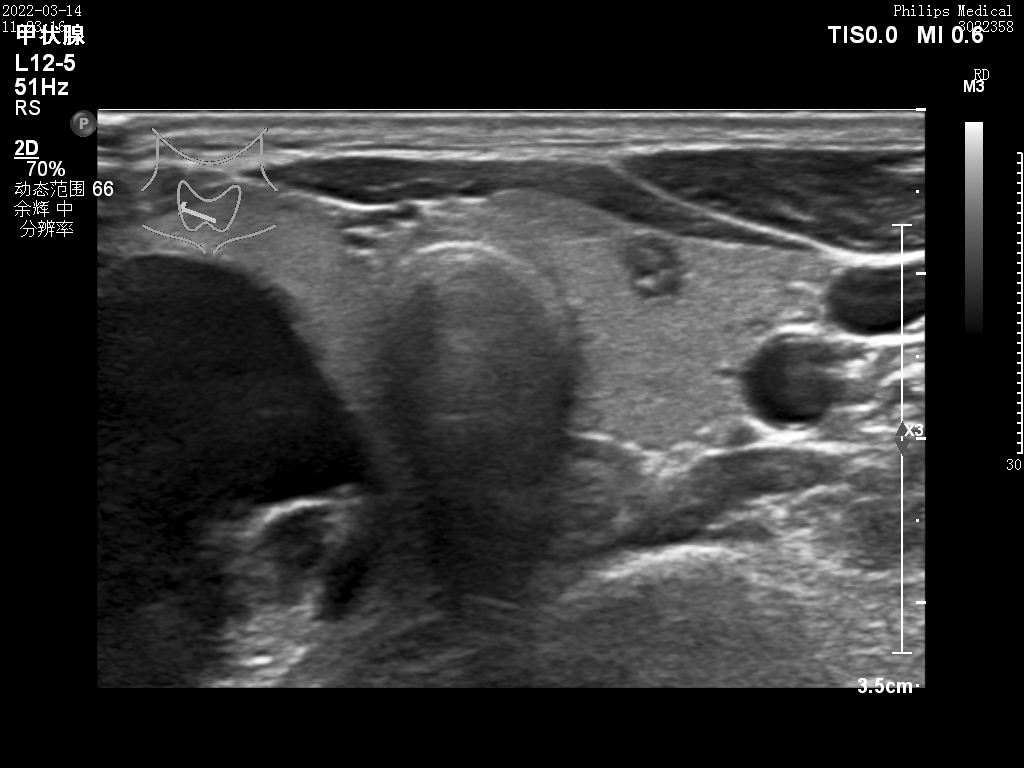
Ultrasound of the thyroid gland.
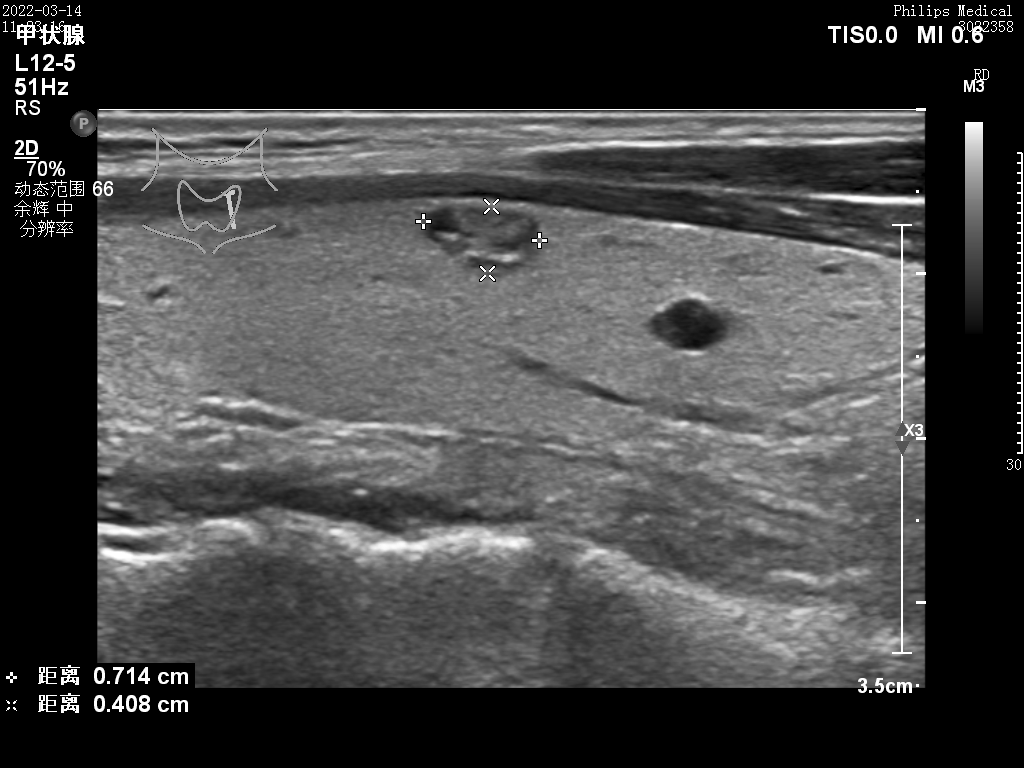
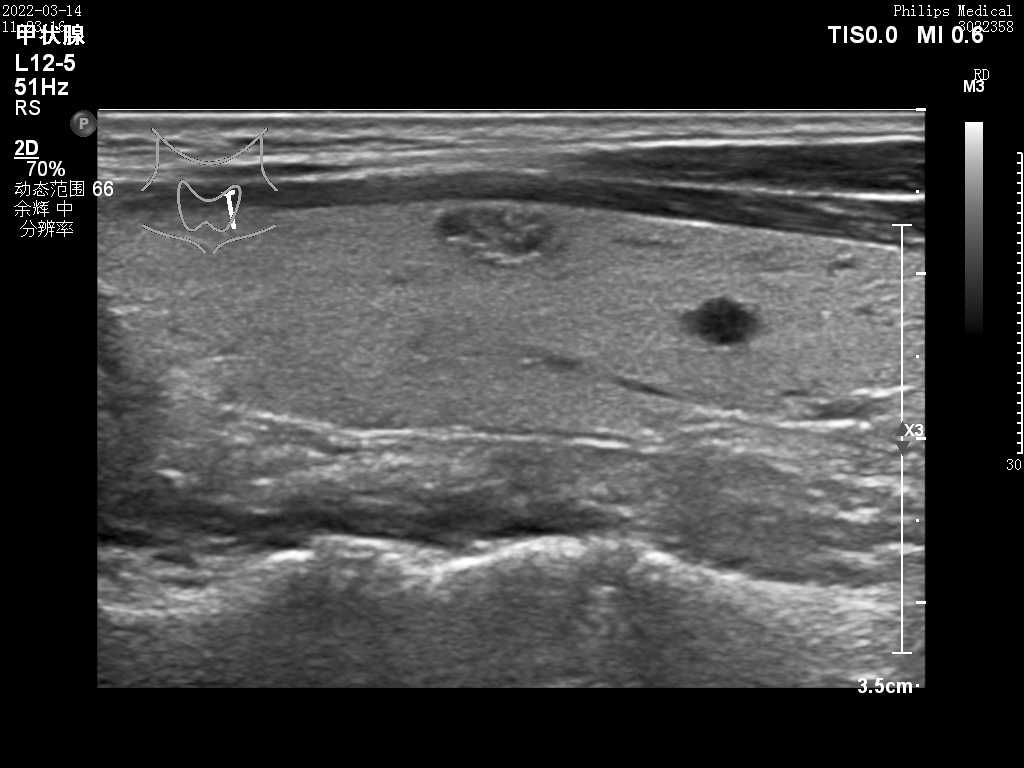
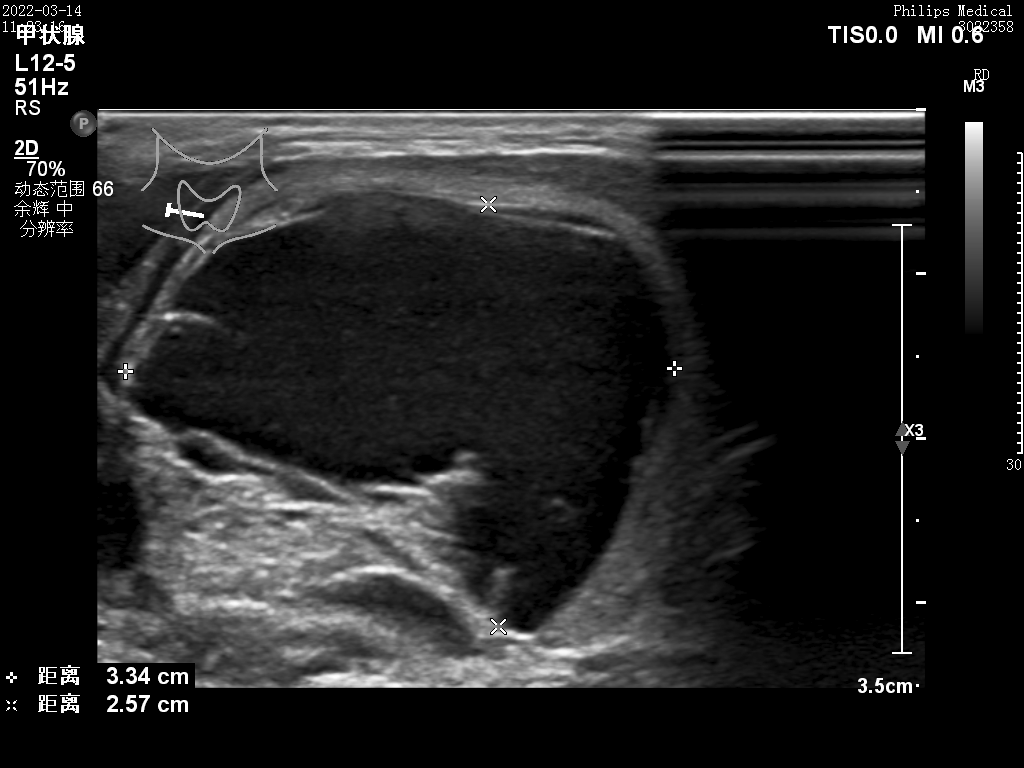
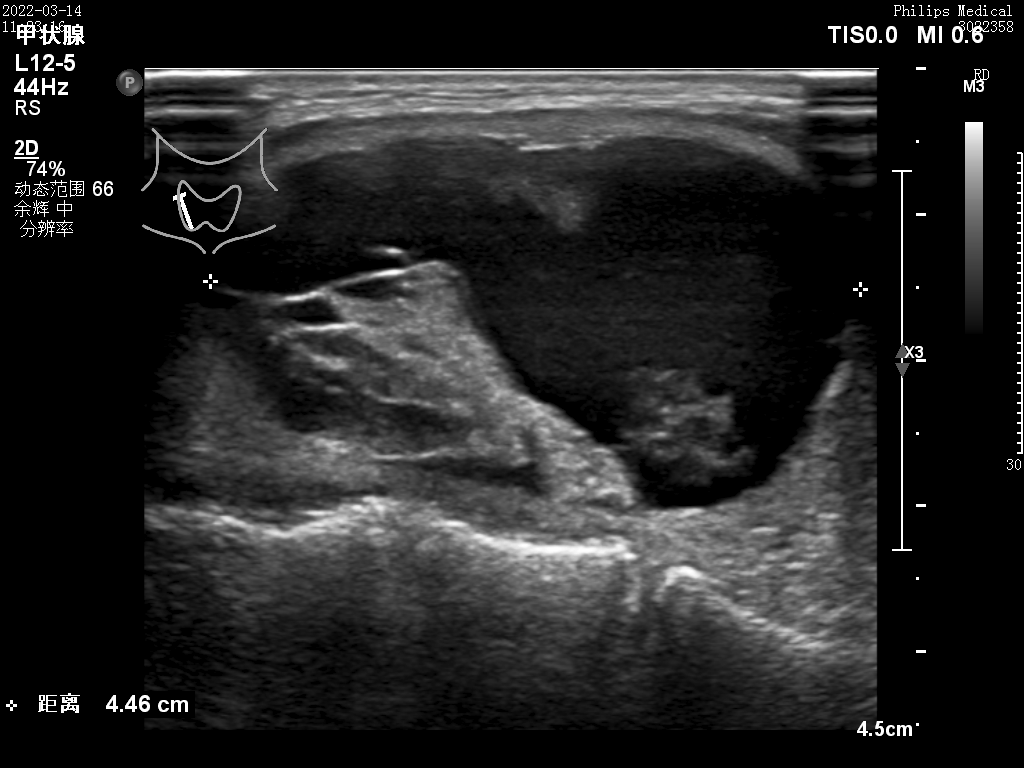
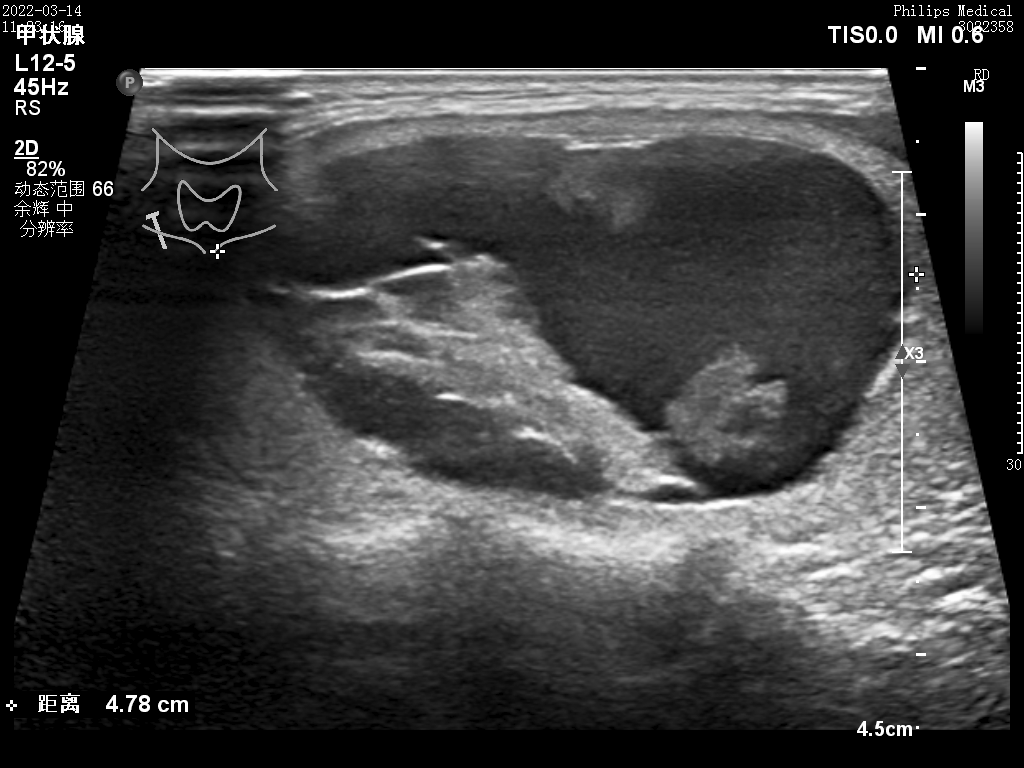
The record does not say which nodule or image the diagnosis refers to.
{"images": [{"image": 1, "mode": "B-mode", "plane": "transverse", "calipers": false}, {"image": 2, "mode": "B-mode", "plane": "longitudinal", "calipers": true}, {"image": 3, "mode": "B-mode", "plane": "longitudinal", "calipers": false}, {"image": 4, "mode": "B-mode", "plane": "transverse", "calipers": true}, {"image": 5, "mode": "B-mode", "plane": "longitudinal", "calipers": true}, {"image": 6, "mode": "B-mode", "plane": null, "calipers": true}], "surgical_pathology": "malignant"}